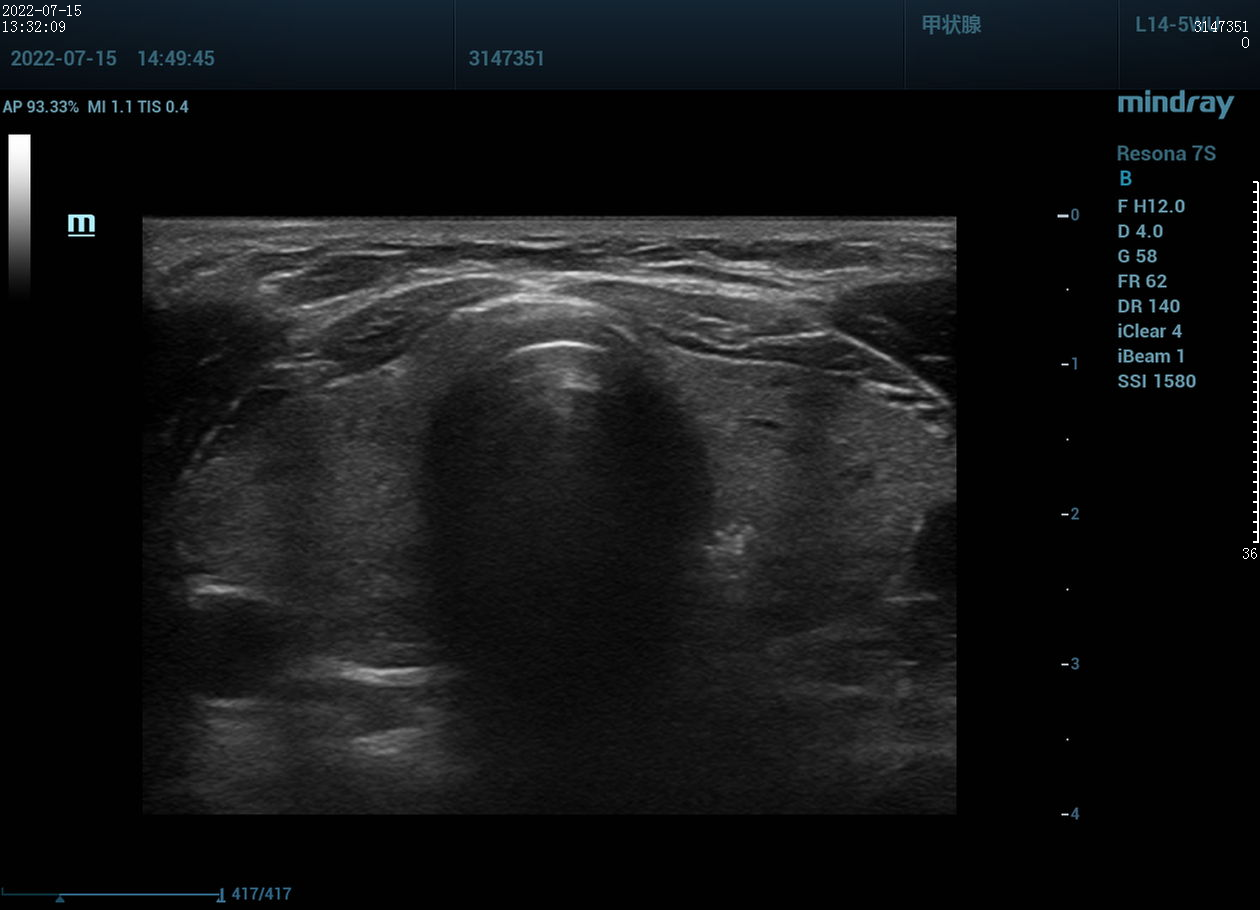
Thyroid ultrasound examination, with neck views.
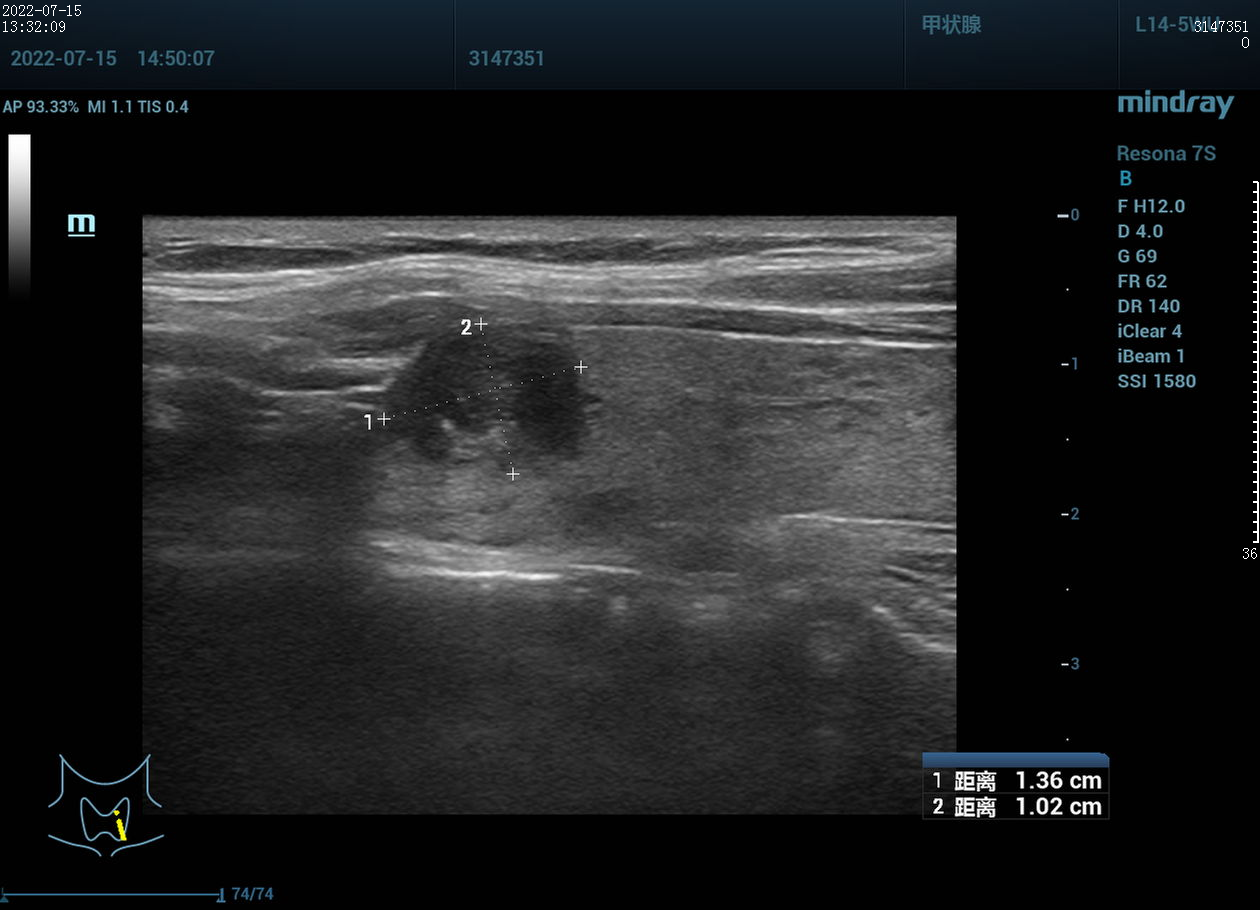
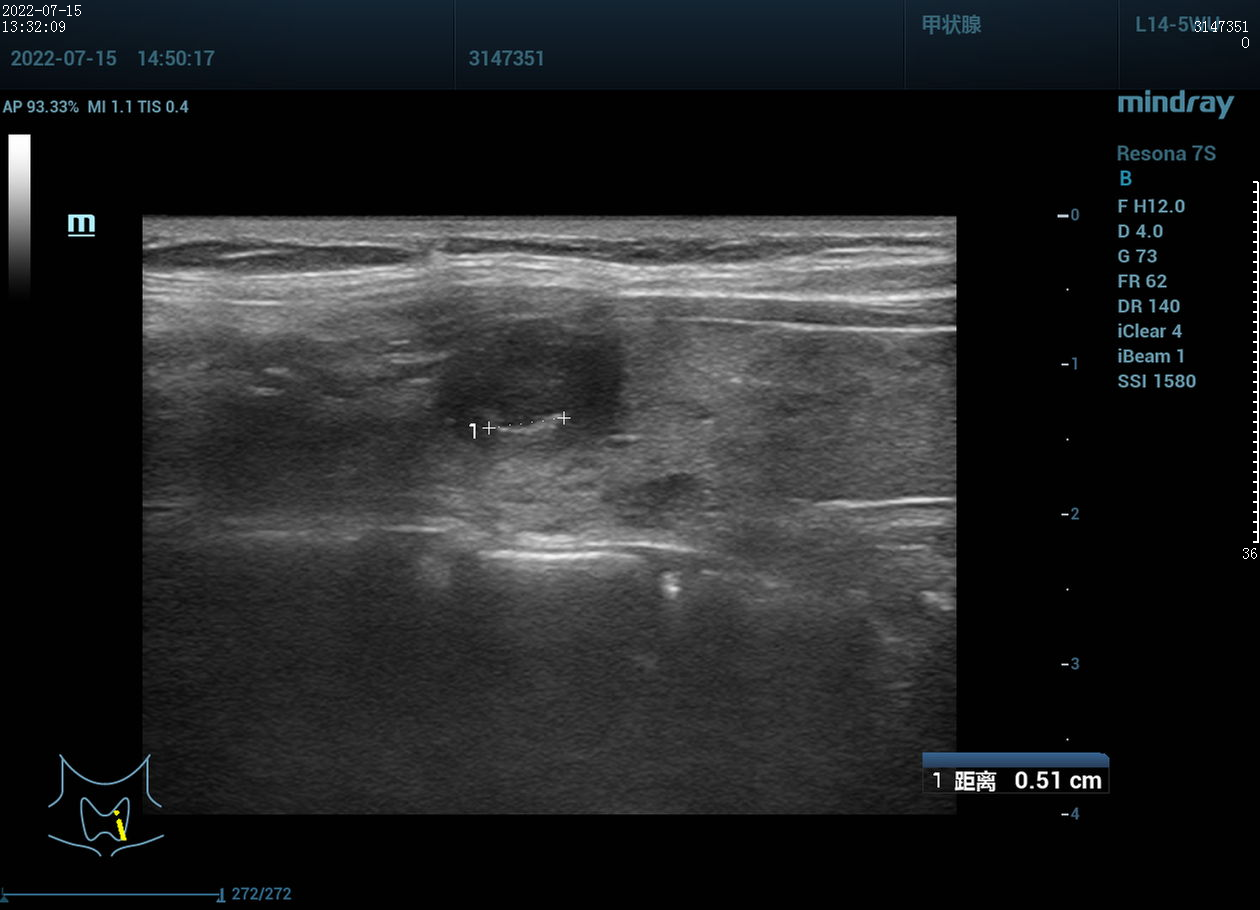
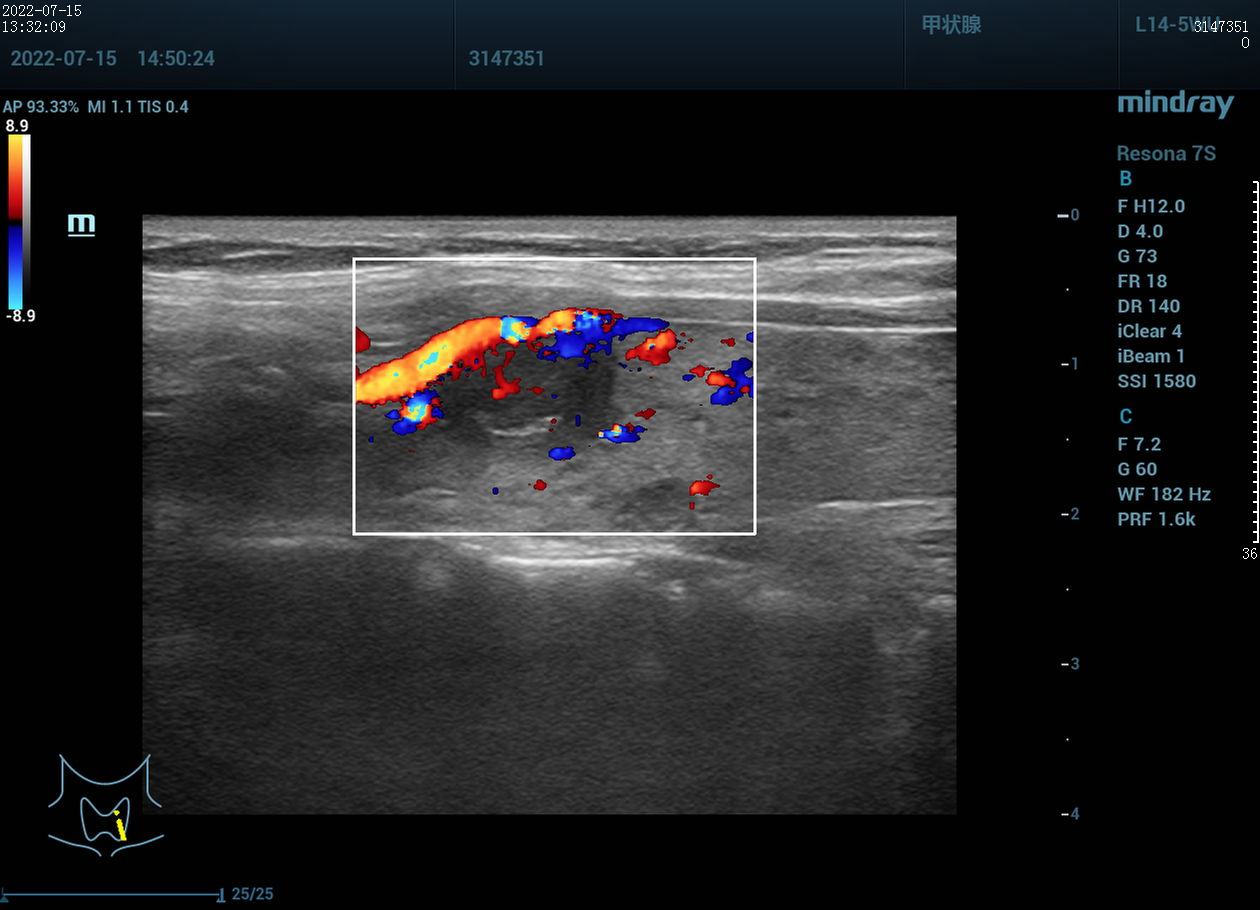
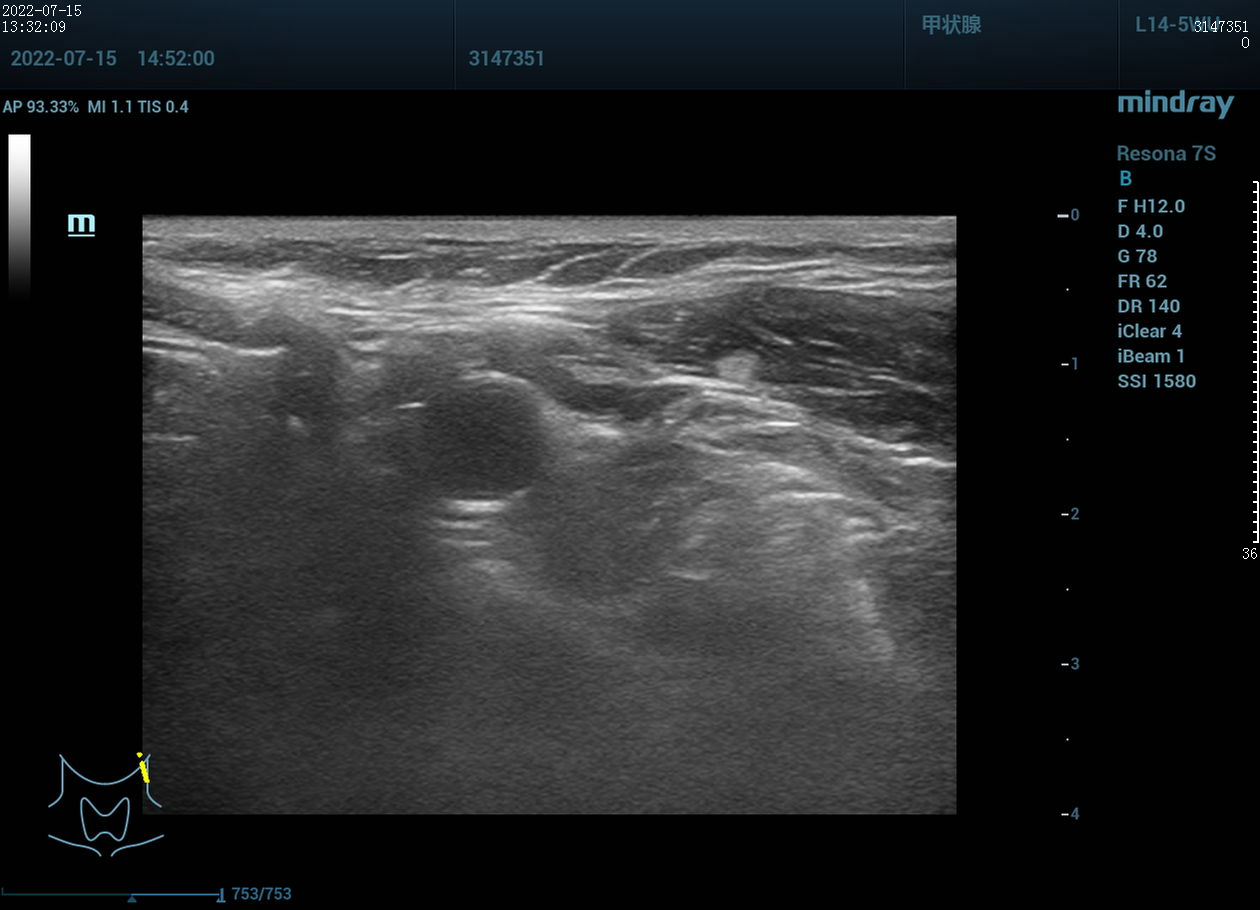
Grey-scale: images 1, 2, 3 and 5. Colour Doppler: image 4. Transverse: image 1. Longitudinal: images 2, 3 and 4. Calipers on images 2 and 3.
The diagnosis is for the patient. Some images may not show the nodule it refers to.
Surgical histology: malignant.